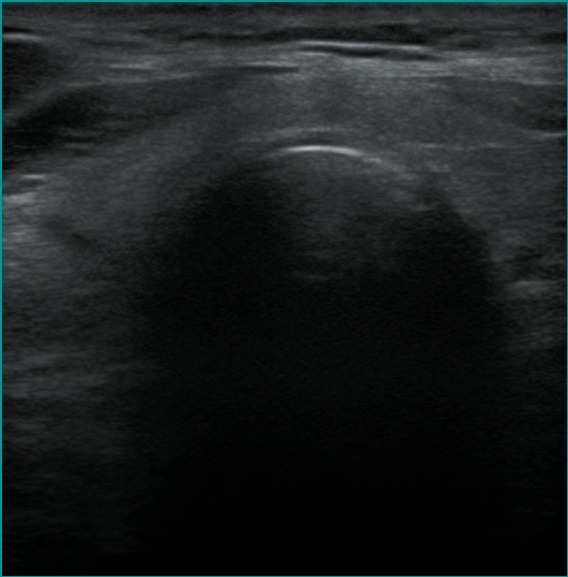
Thyroid and neck sonography.
Image 1: Grey-scale.
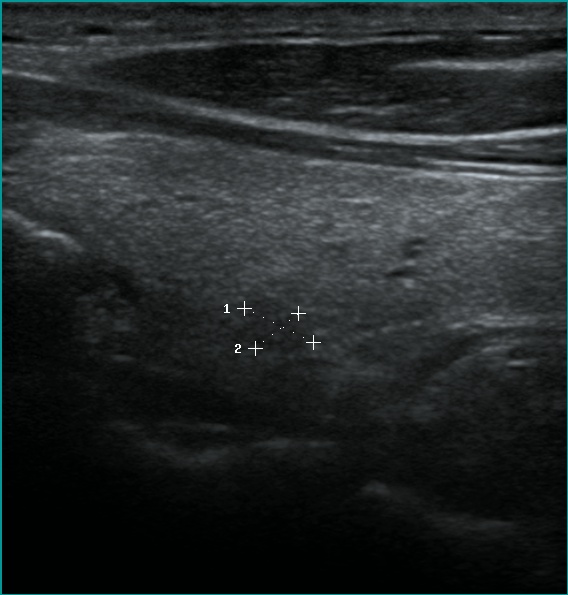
Image 2: Grey-scale, longitudinal, with calipers.
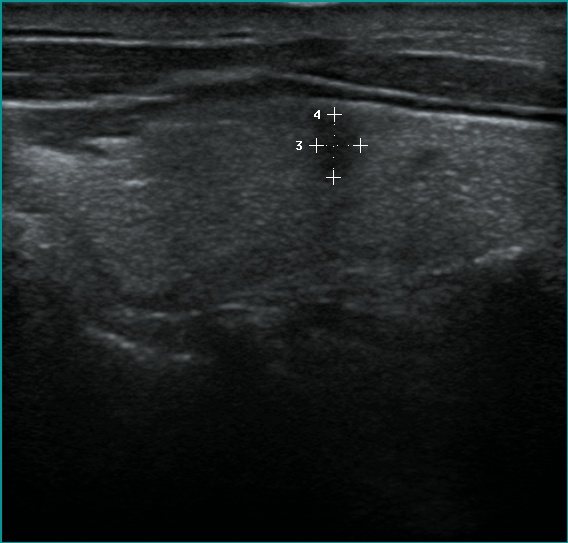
Image 3: Grey-scale, with calipers.
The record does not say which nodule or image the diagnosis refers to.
Final histological diagnosis after thyroidectomy: malignant.